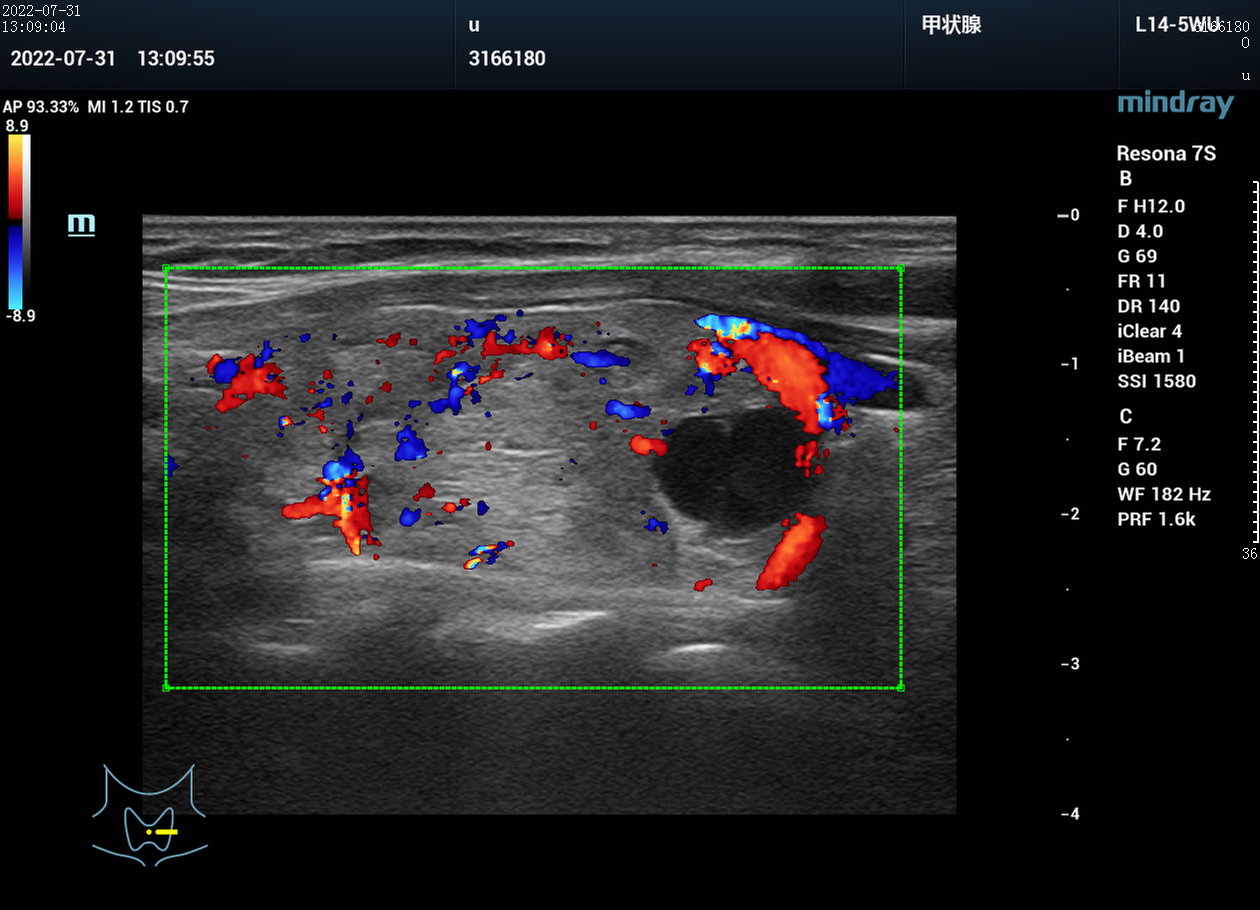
Thyroid ultrasound examination, with neck views.
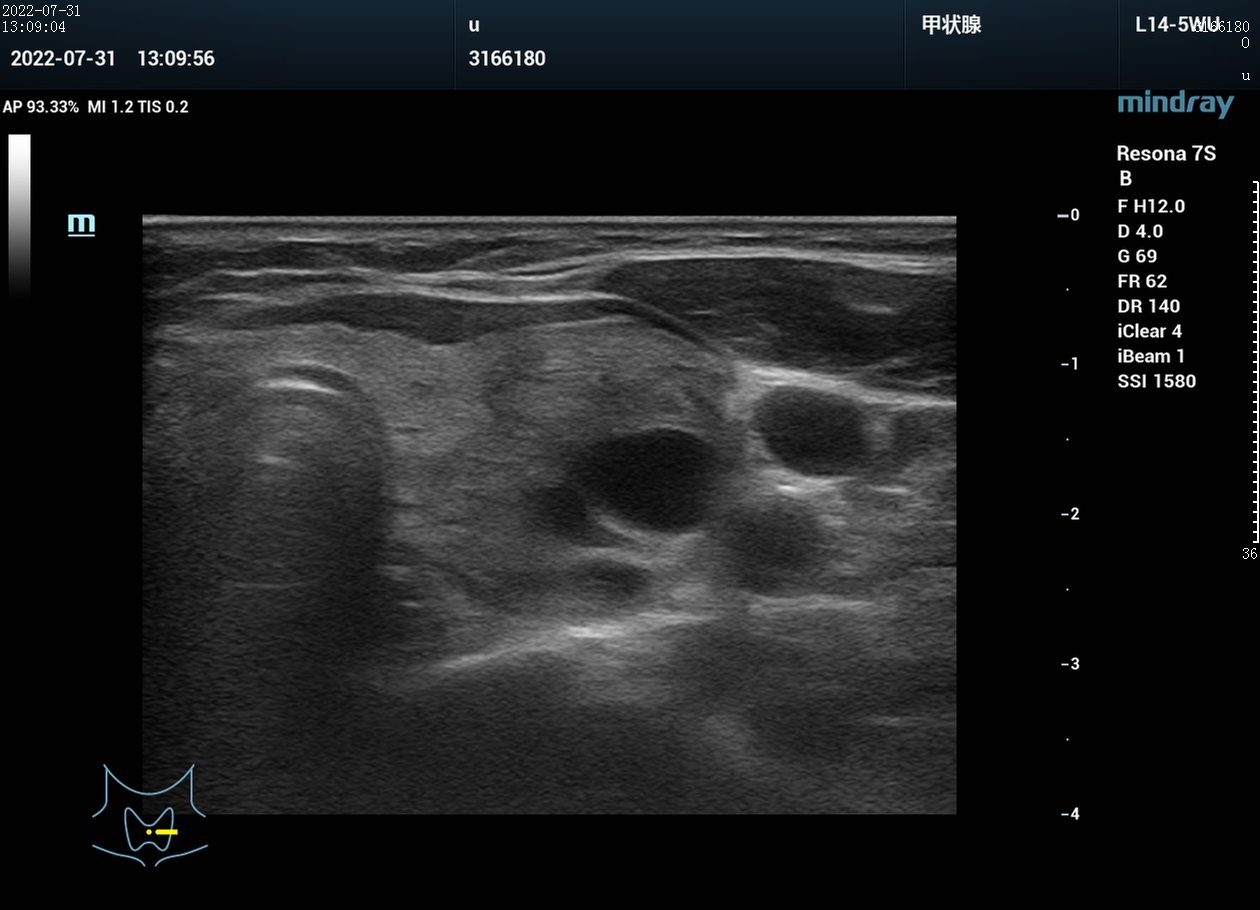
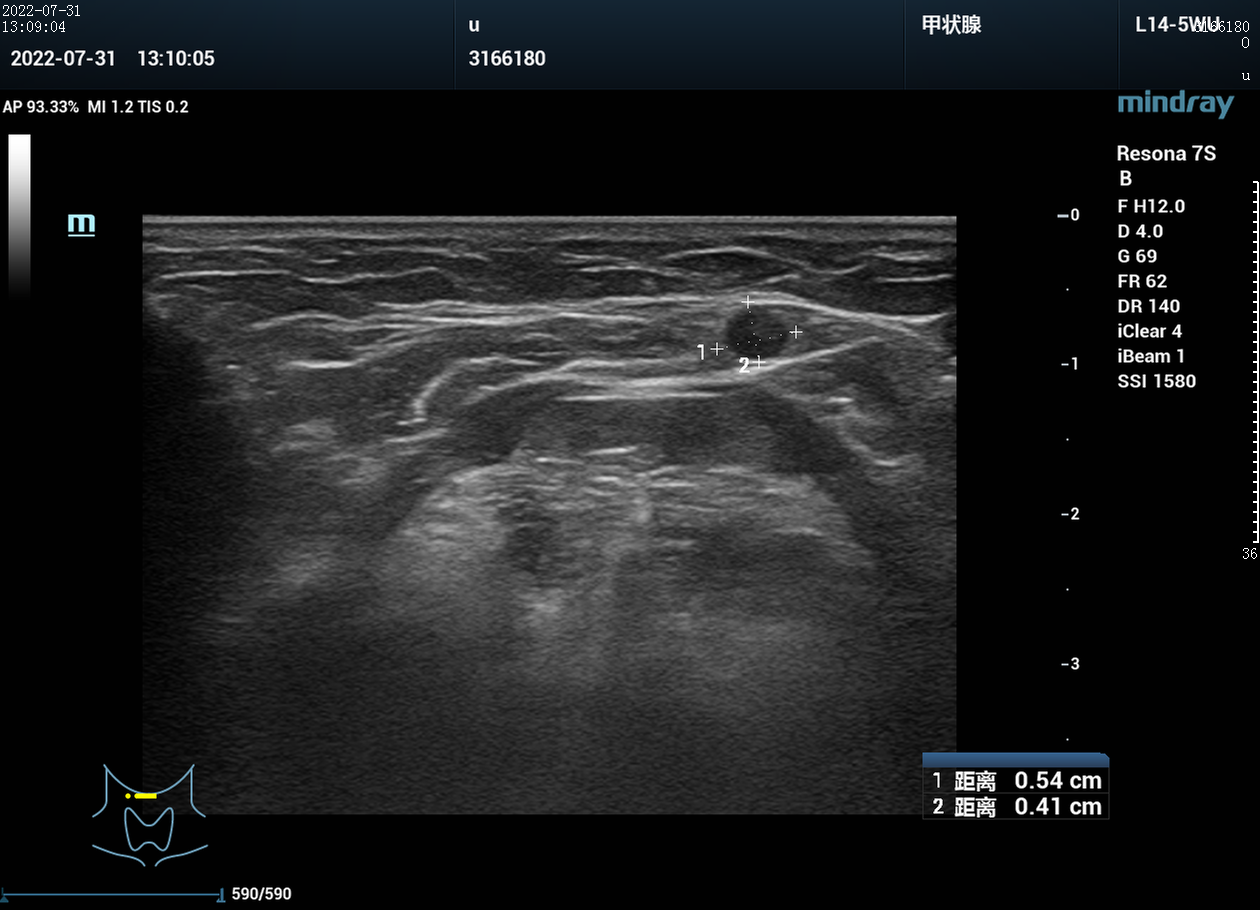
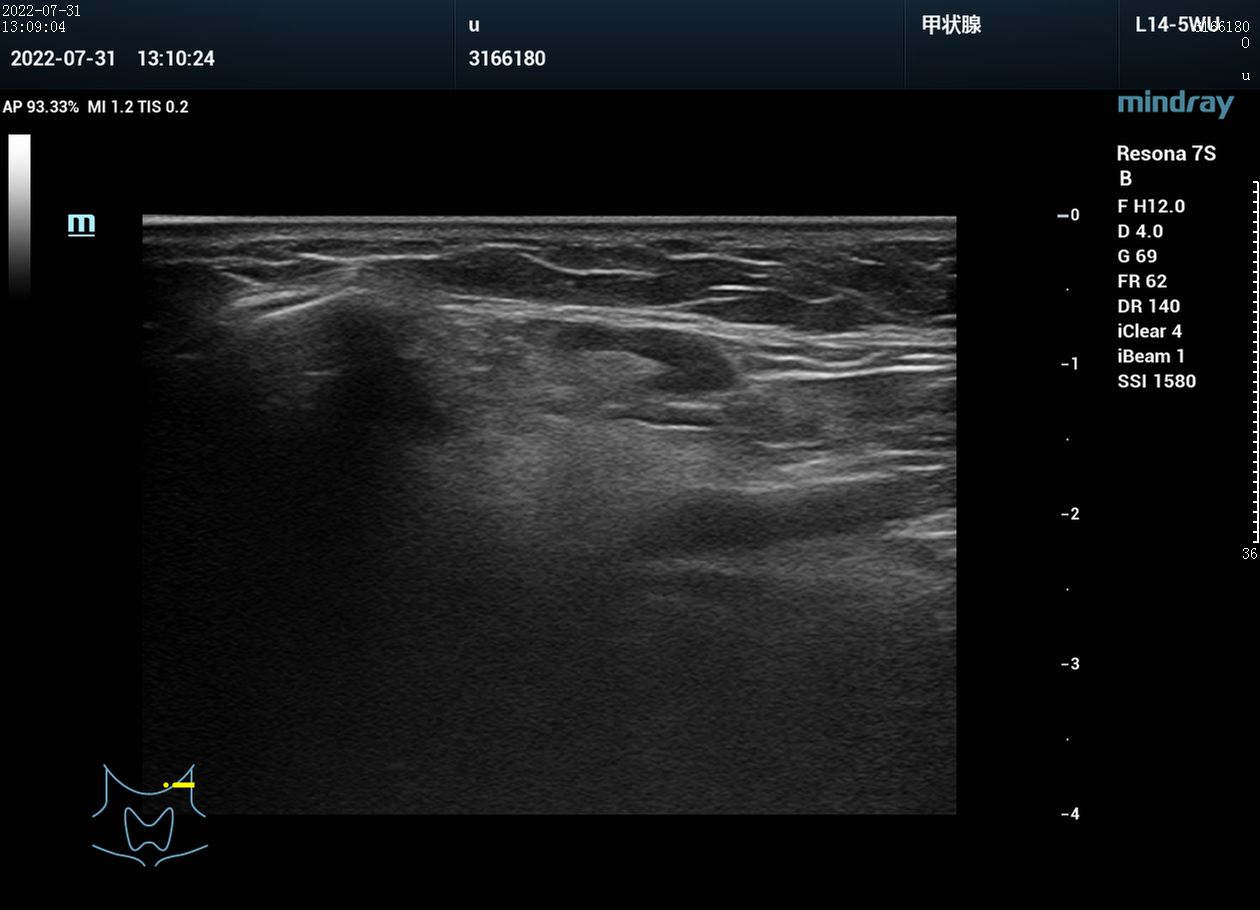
B-mode: images 2, 3 and 4. Colour Doppler: image 1. Transverse: image 2. Calipers on image 3.
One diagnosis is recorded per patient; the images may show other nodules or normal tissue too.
Final histological diagnosis after thyroidectomy: benign.